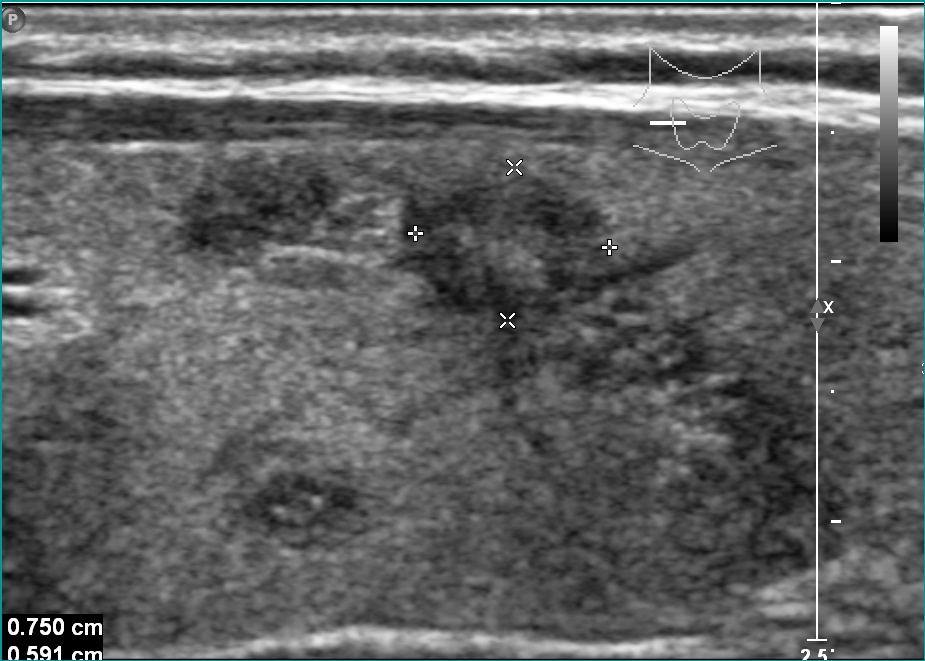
Thyroid and neck sonography.
Image 1: B-mode, with calipers.
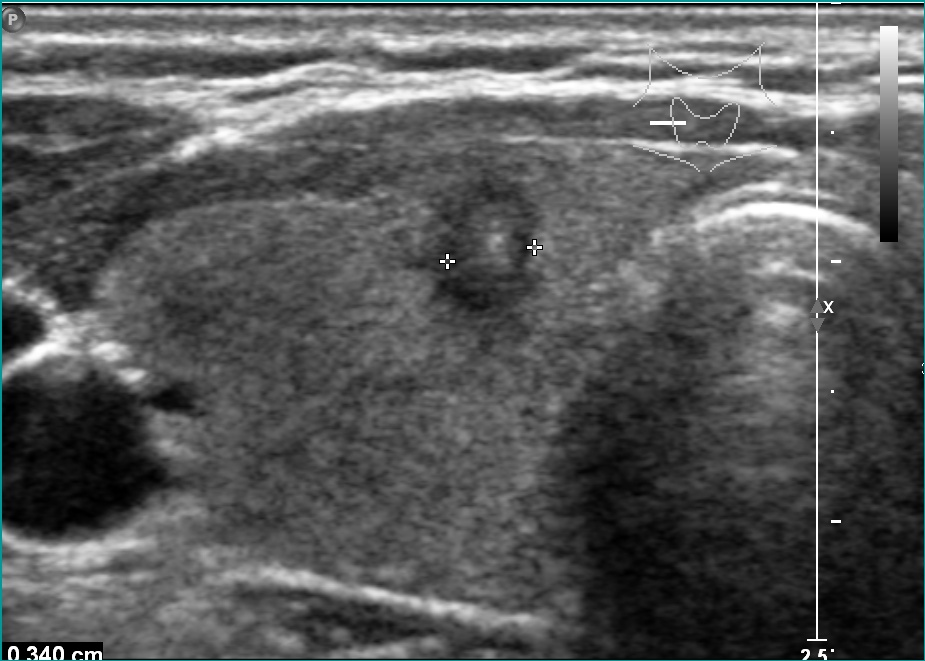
Image 2: B-mode, transverse, with calipers.
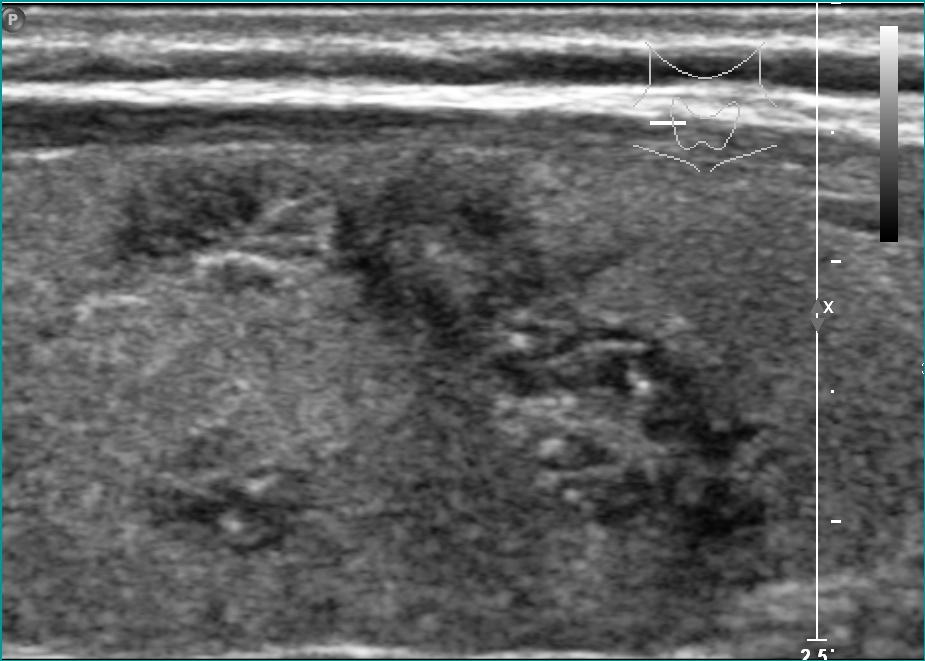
Image 3: B-mode.
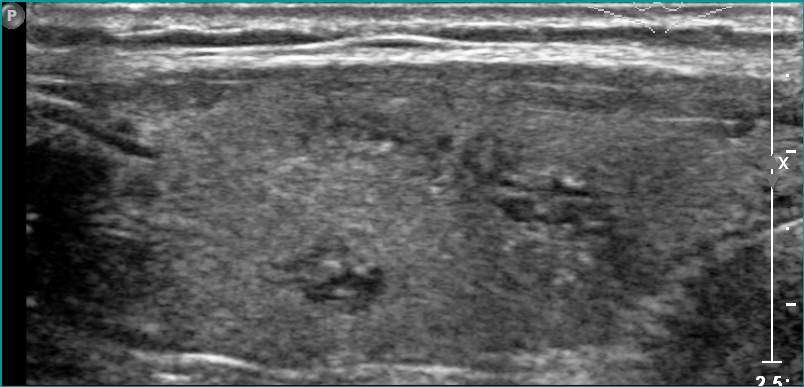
Image 4: B-mode, longitudinal.
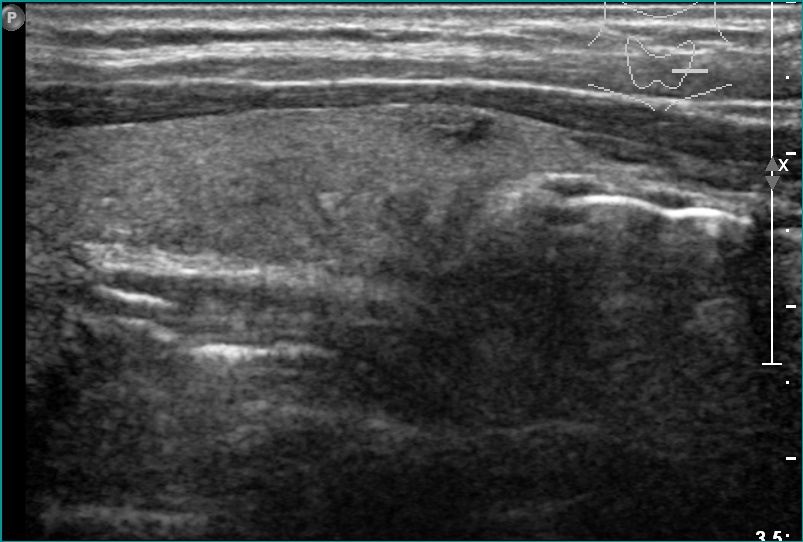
Image 5: B-mode.
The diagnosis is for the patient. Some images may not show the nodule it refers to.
Histology (surgical specimen): malignant.